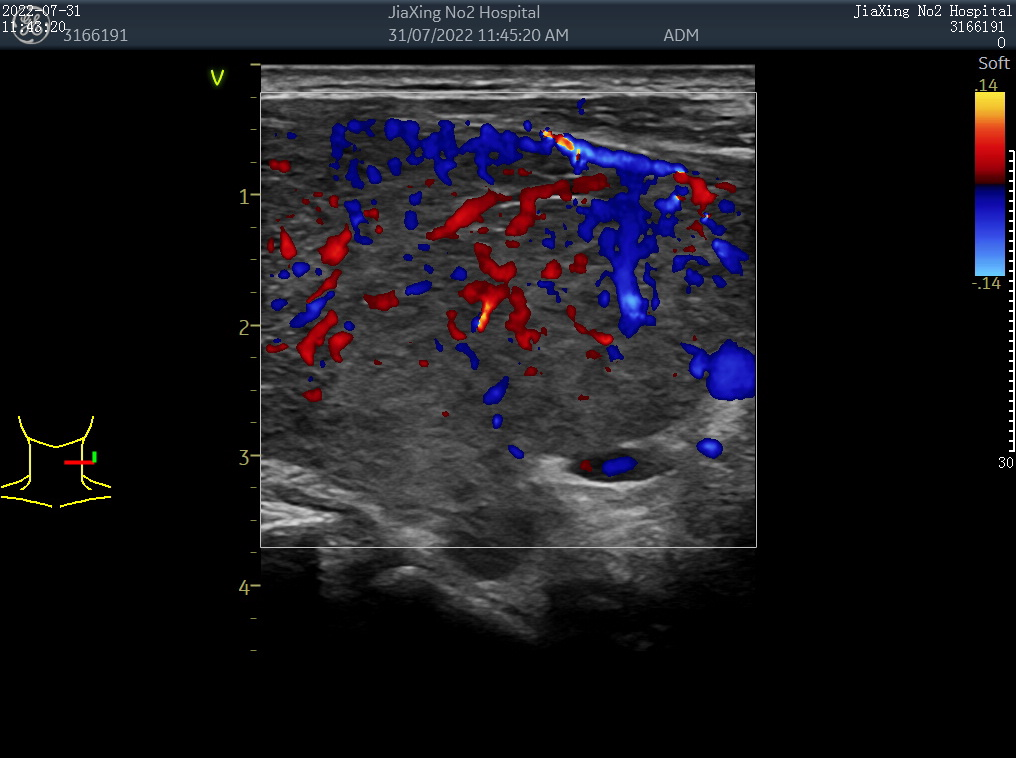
Neck ultrasound for thyroid disease.
Image 1: Colour Doppler.
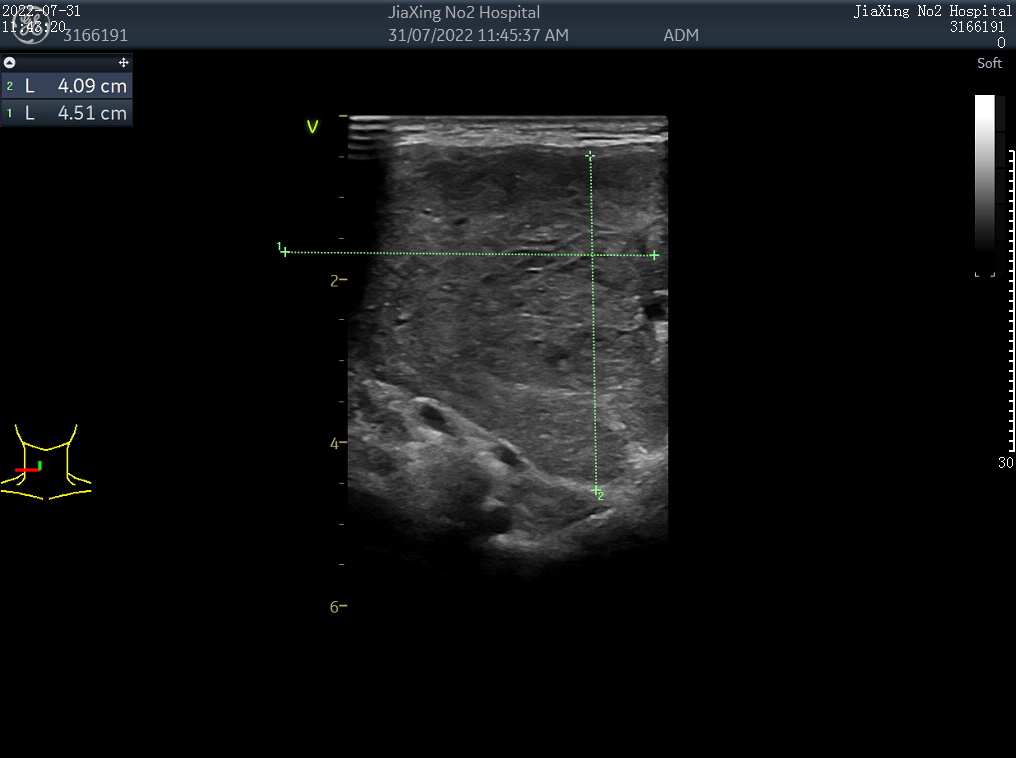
Image 2: Grey-scale, calipers placed.
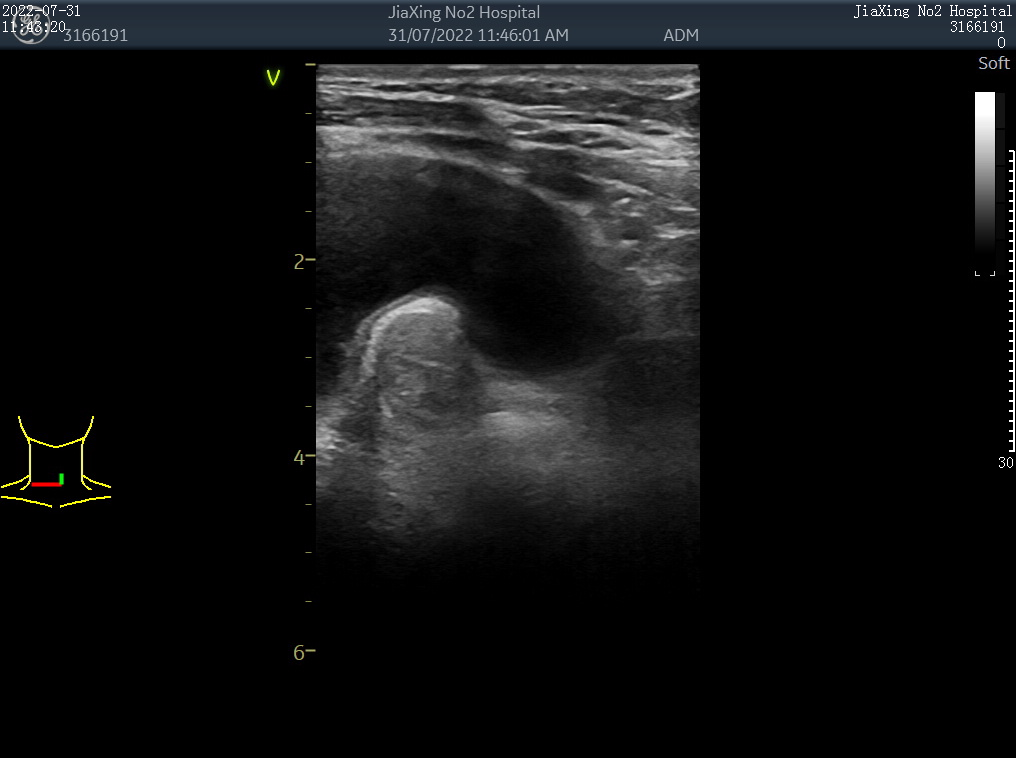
Image 3: Grey-scale.
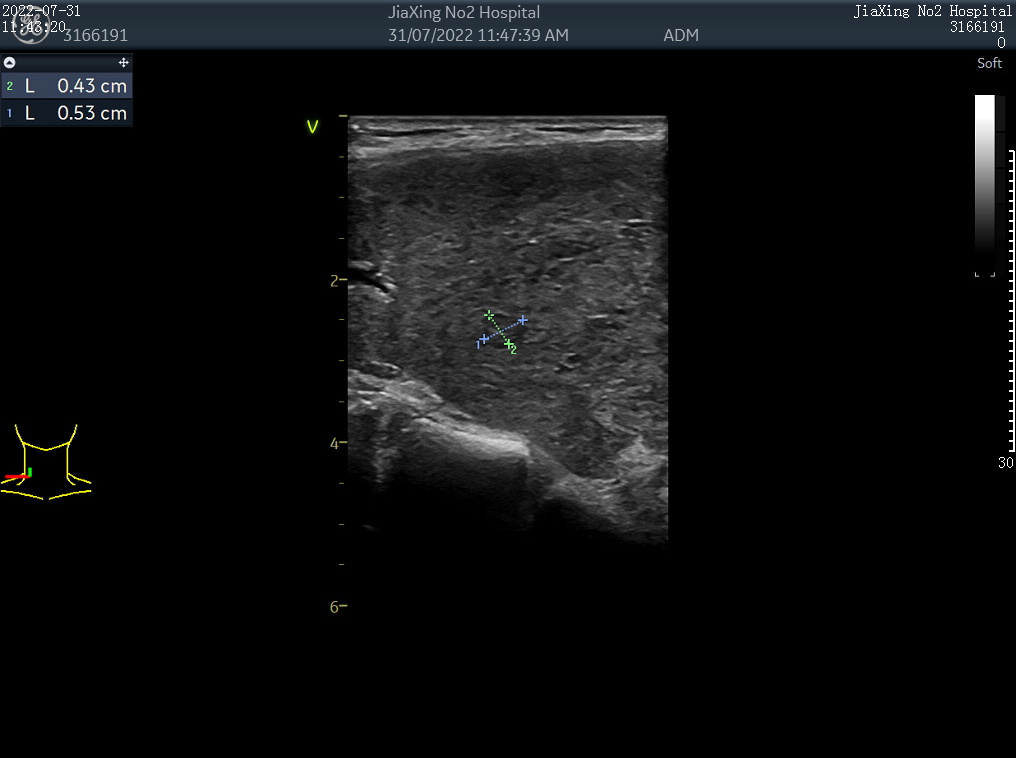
Image 4: Grey-scale, calipers placed.
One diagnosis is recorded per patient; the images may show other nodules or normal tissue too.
Histology (surgical specimen): benign.